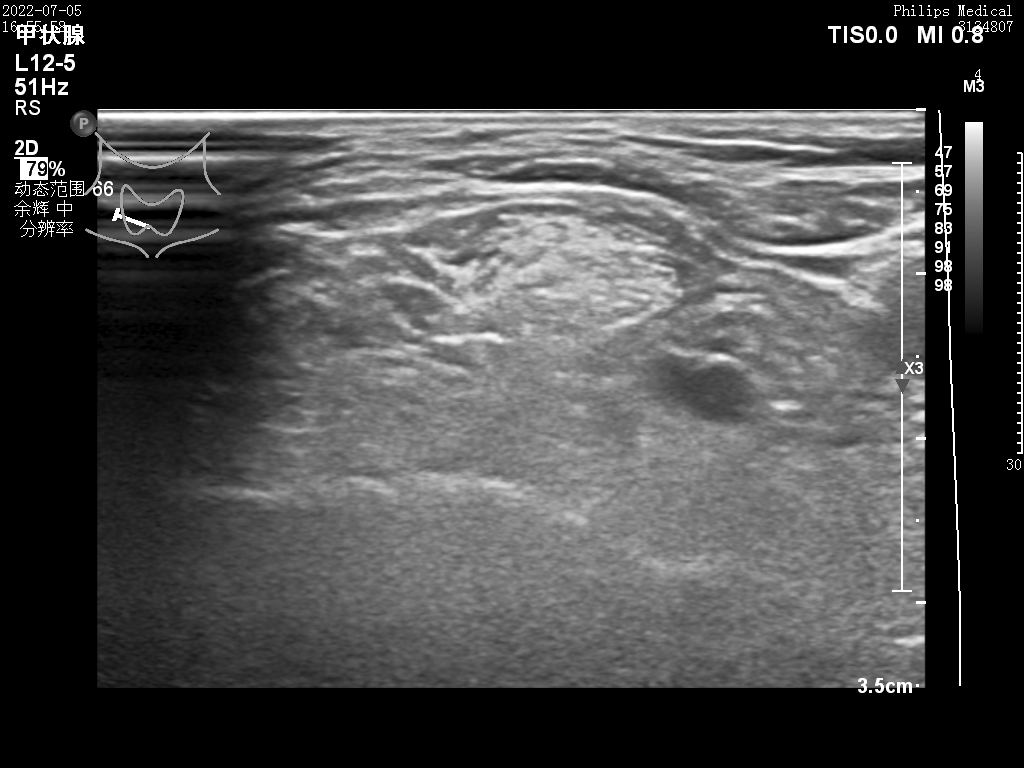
Neck ultrasound for thyroid disease.
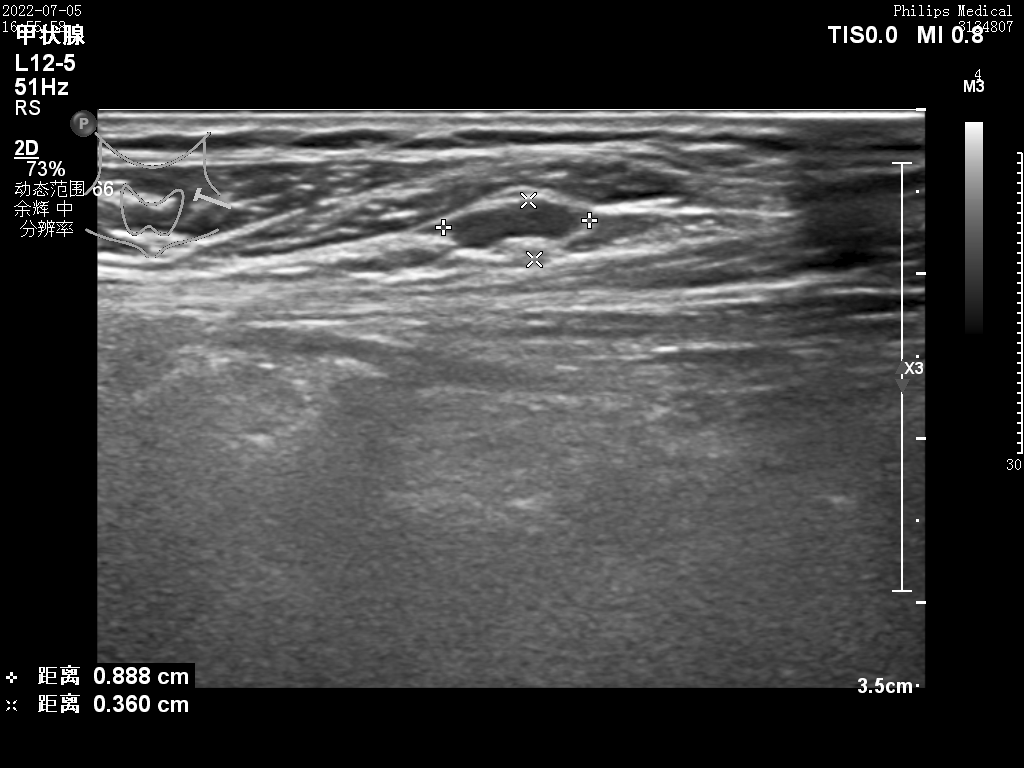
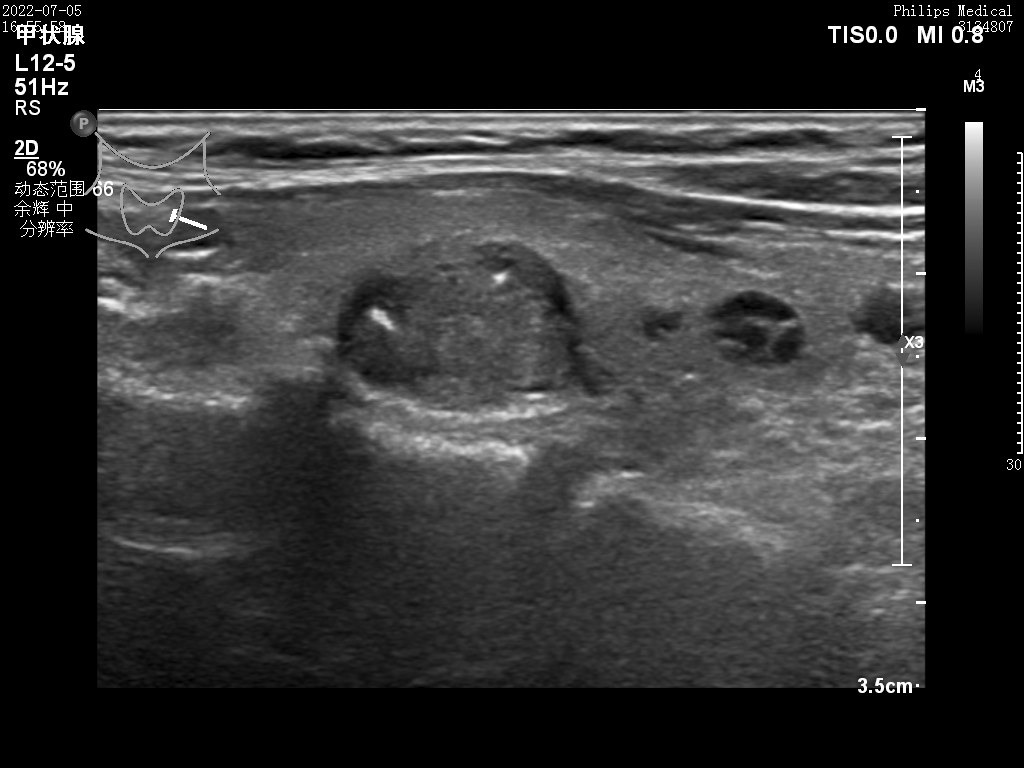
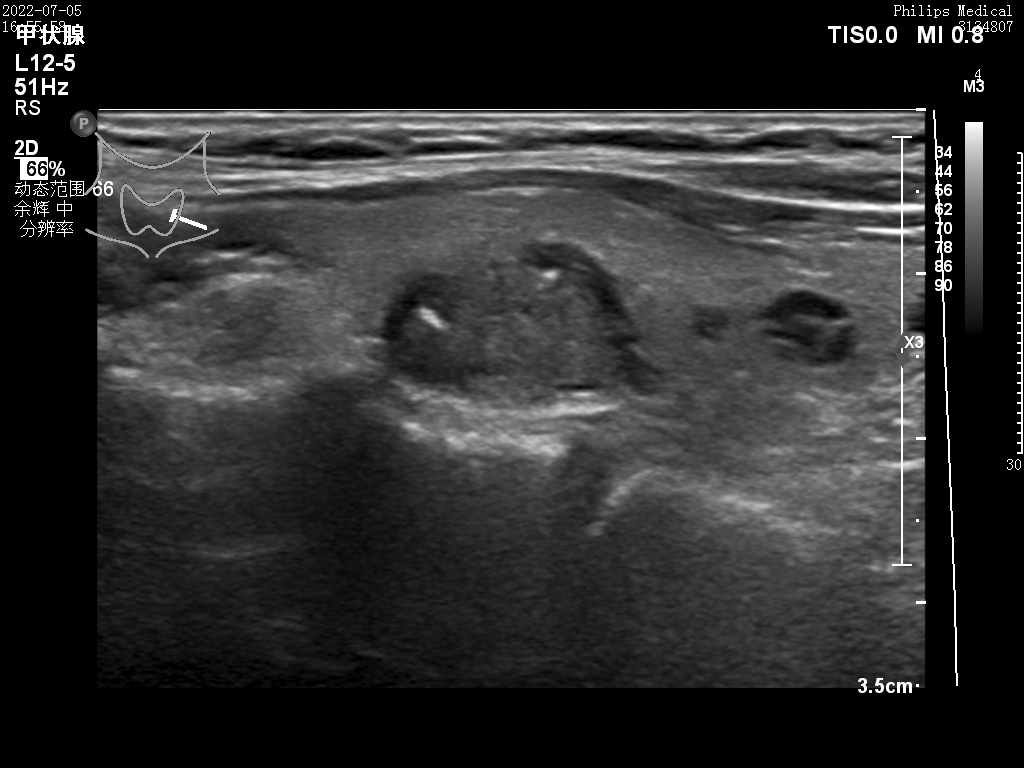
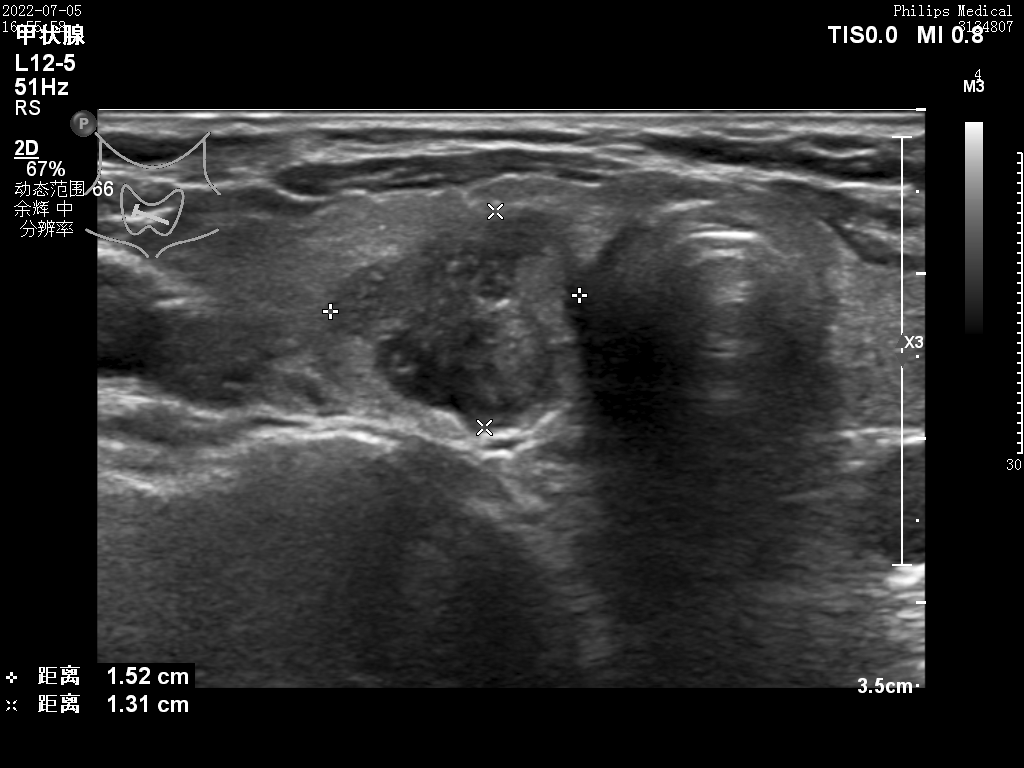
Grey-scale: all images. Transverse: image 5. Calipers are placed on images 2 and 5.
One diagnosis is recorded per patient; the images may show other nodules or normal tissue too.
Postoperative pathology: malignant.